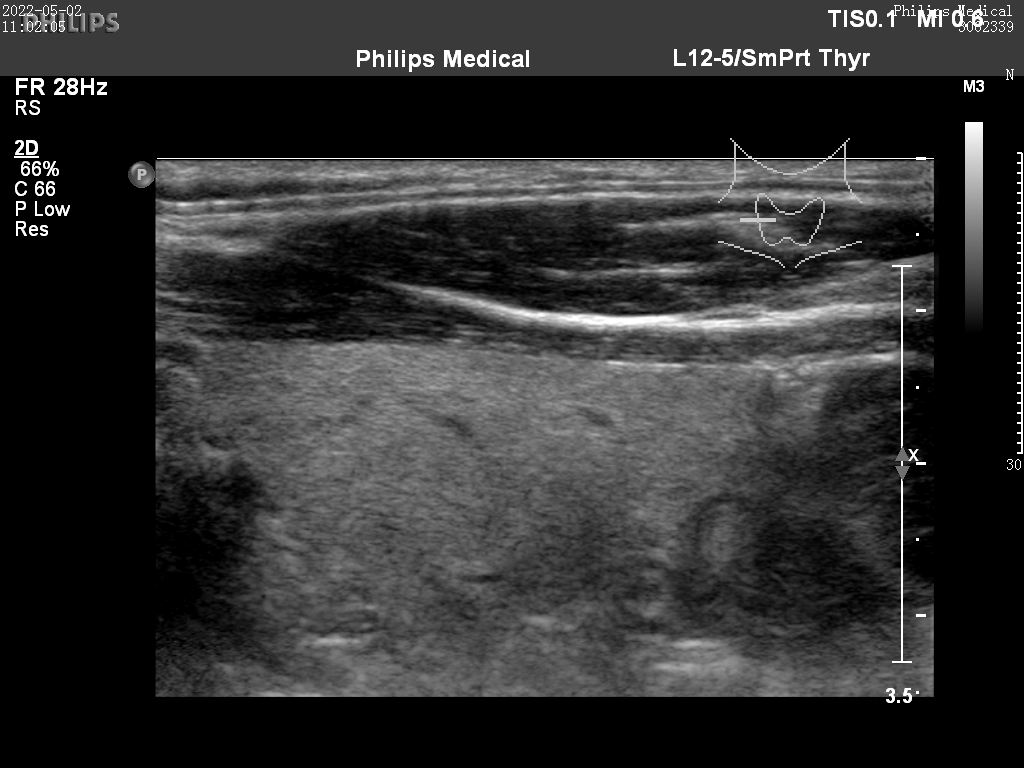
Thyroid ultrasound examination, with neck views.
Image 1: Grey-scale.
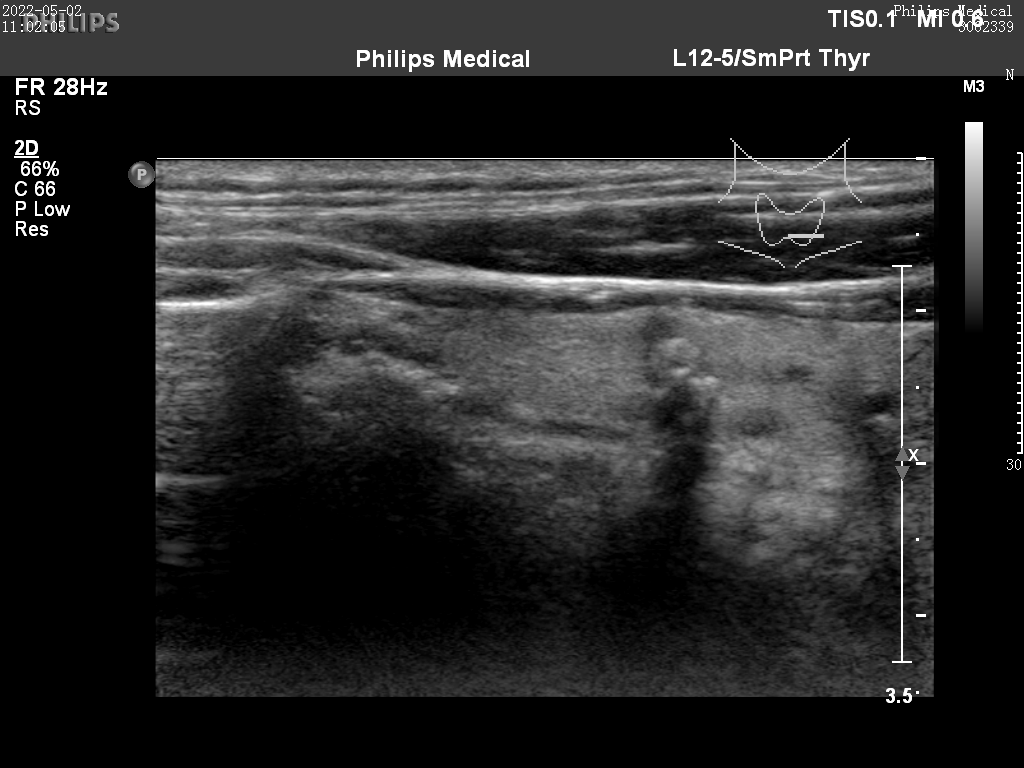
Image 2: Grey-scale.
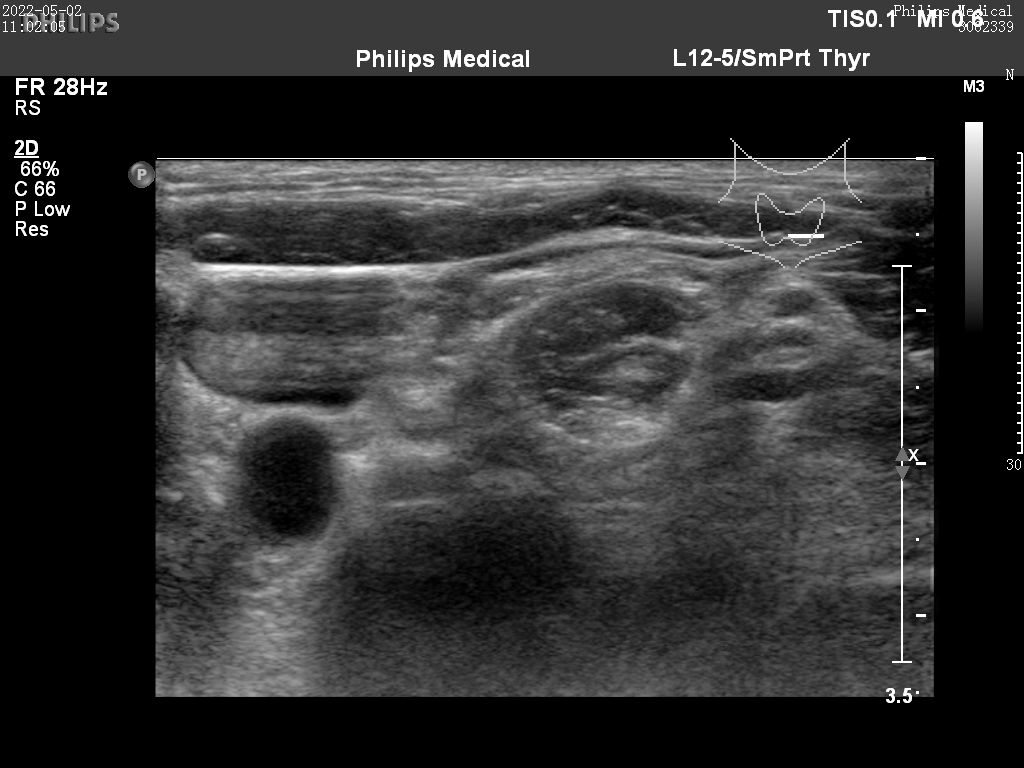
Image 3: Grey-scale.
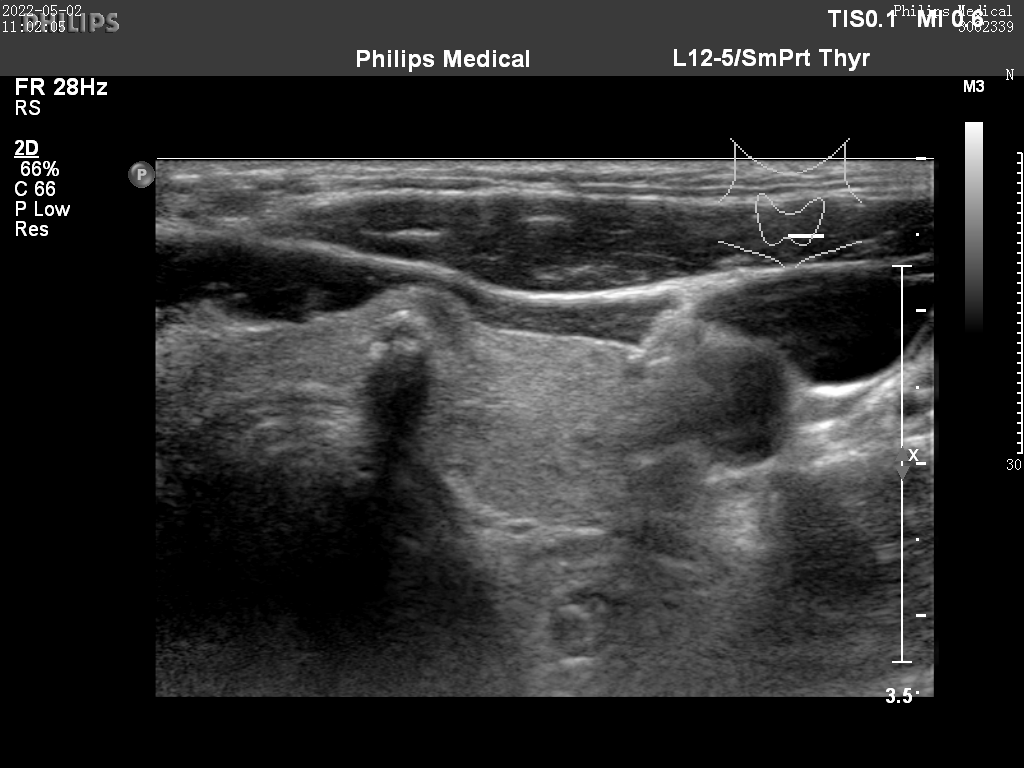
Image 4: Grey-scale, transverse.
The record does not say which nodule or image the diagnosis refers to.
The thyroid tissue removed at surgery was malignant on histology.